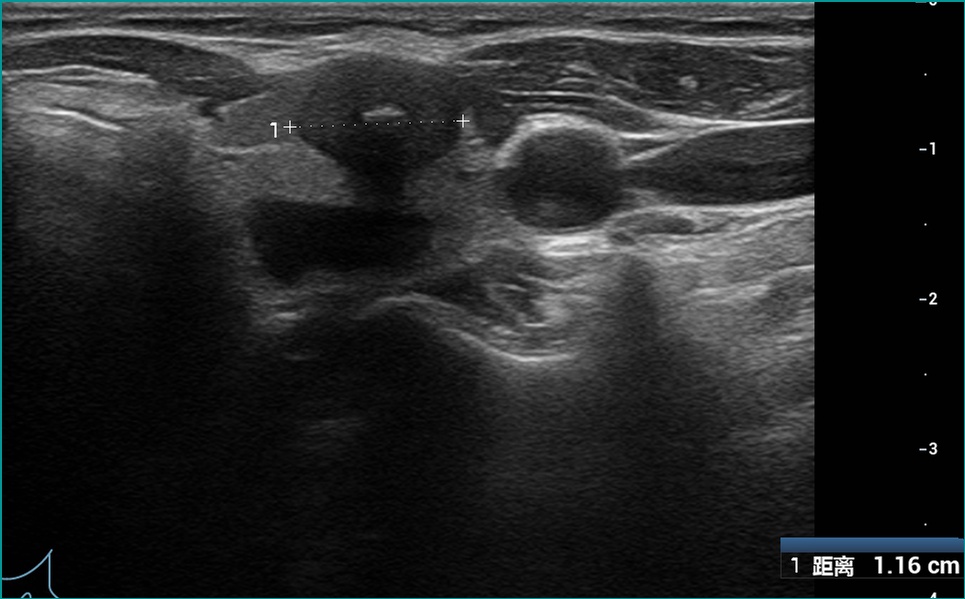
Thyroid sonography.
Image 1: Grey-scale, transverse, with calipers.
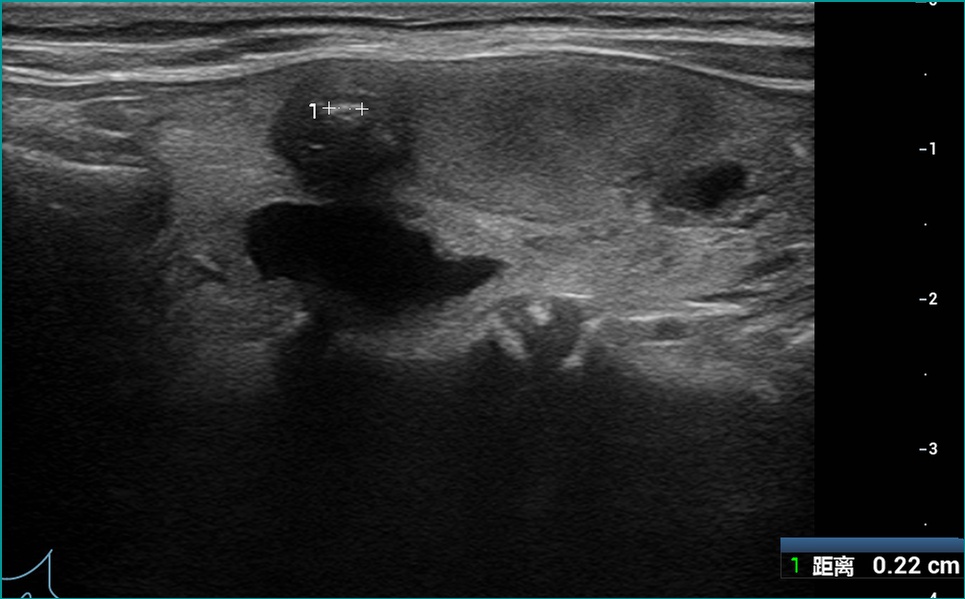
Image 2: Grey-scale, with calipers.
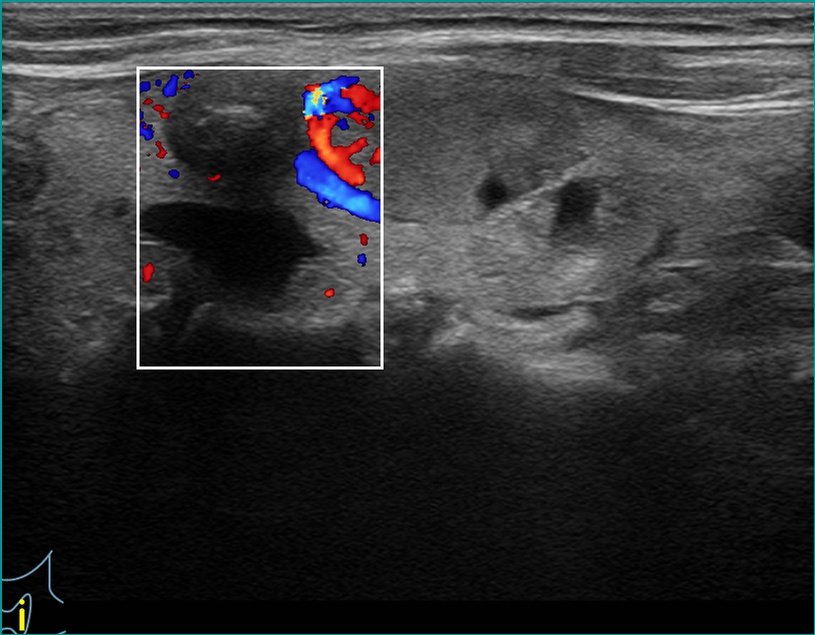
Image 3: Colour flow Doppler.
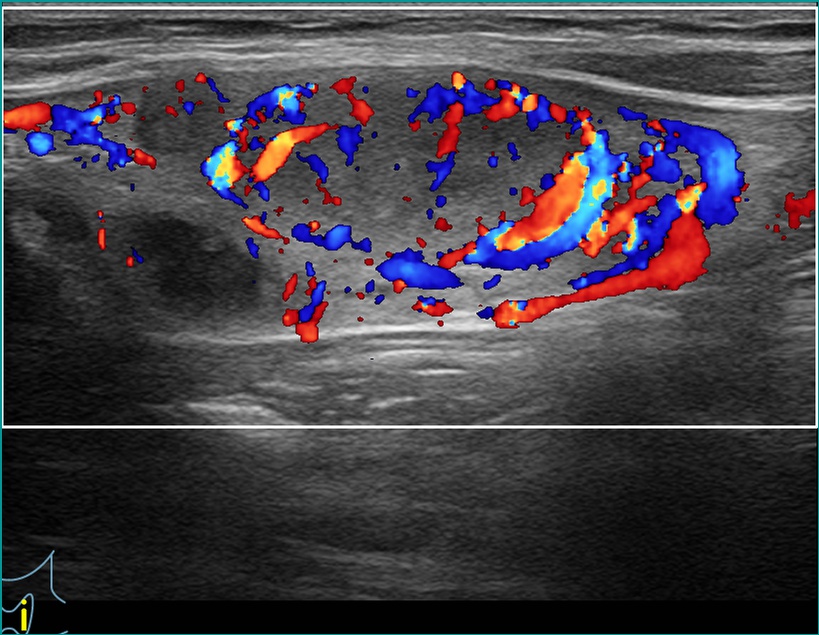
Image 4: Colour flow Doppler, longitudinal.
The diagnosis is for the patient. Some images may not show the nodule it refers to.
Postoperative pathology: malignant.